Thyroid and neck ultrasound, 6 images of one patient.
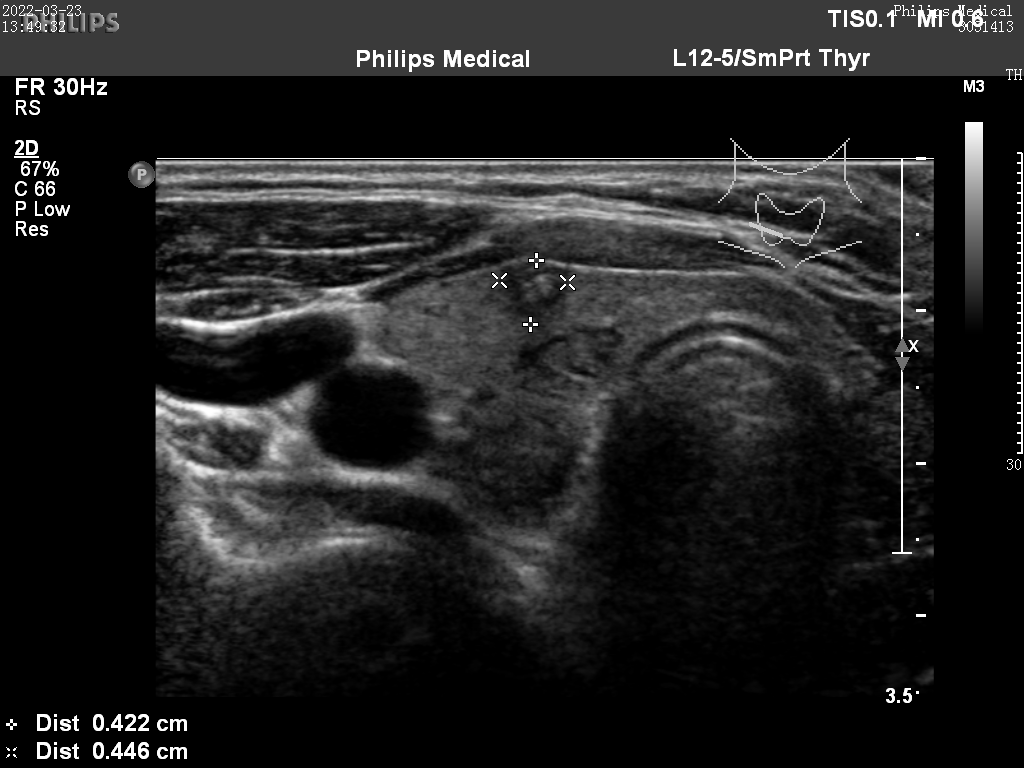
Image 1: B-mode, transverse, with calipers.
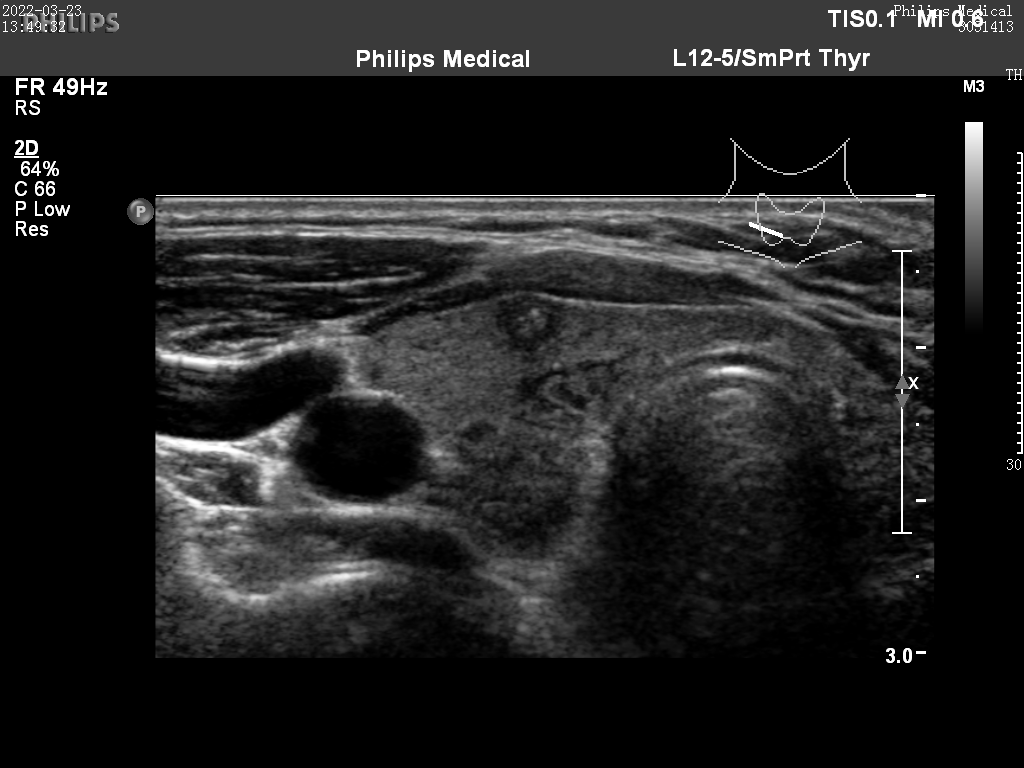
Image 2: B-mode, transverse.
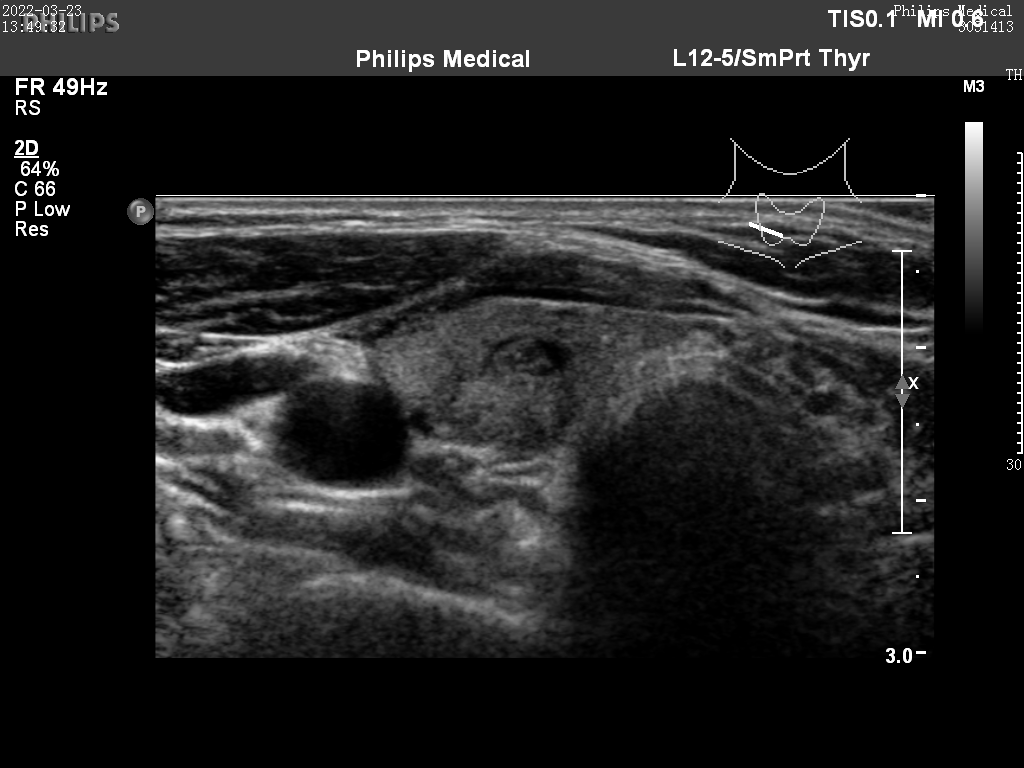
Image 3: B-mode, transverse.
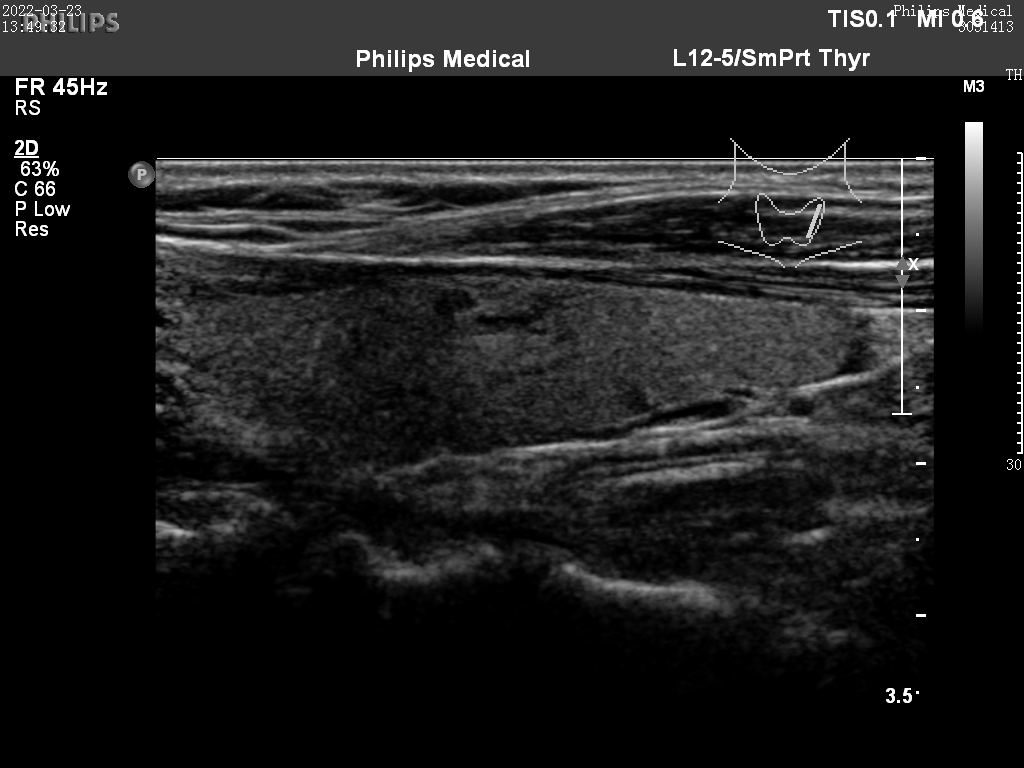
Image 4: B-mode, longitudinal.
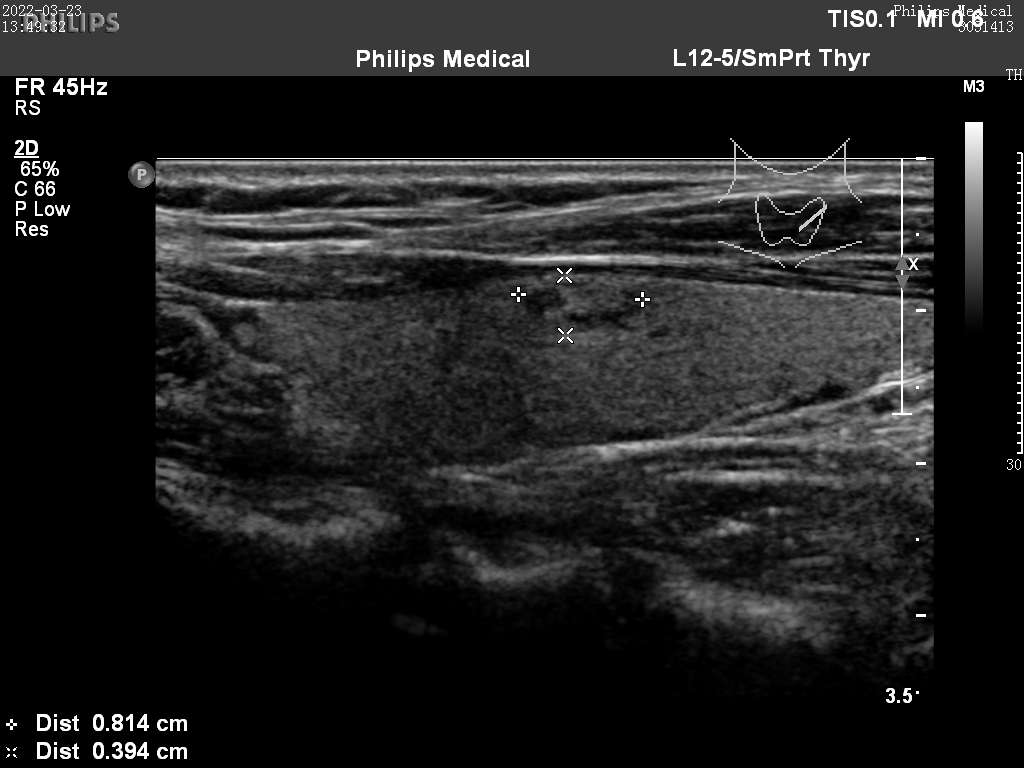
Image 5: B-mode, longitudinal, with calipers.
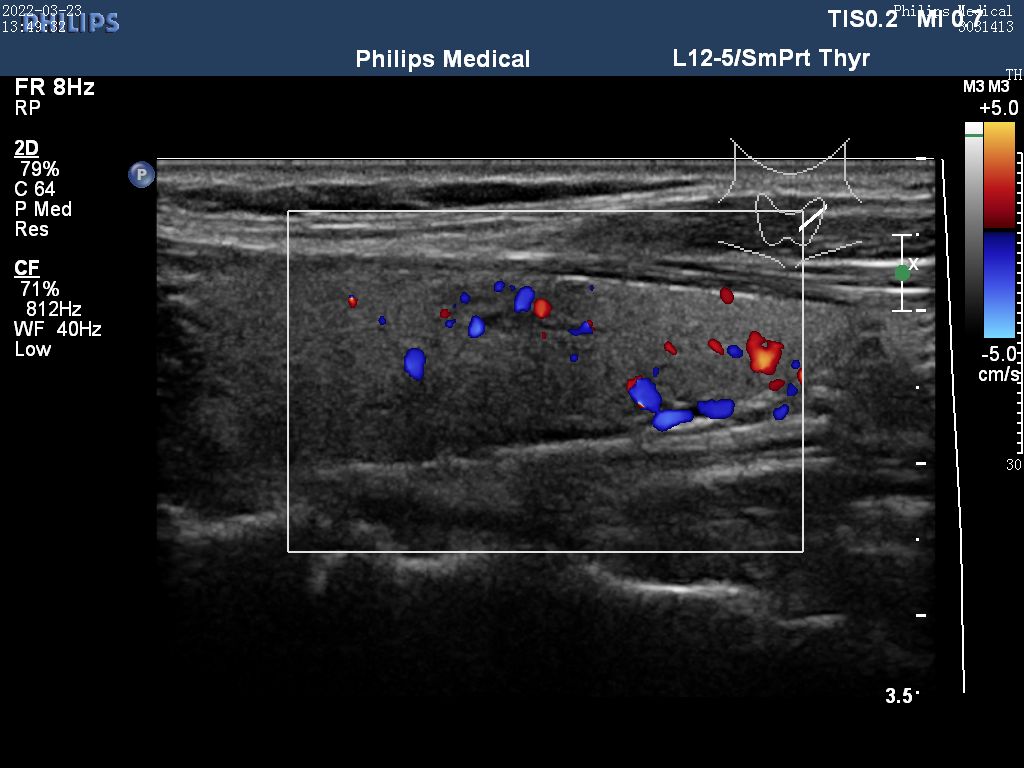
Image 6: Colour flow Doppler, longitudinal.
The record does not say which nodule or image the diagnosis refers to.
Surgical histology: malignant.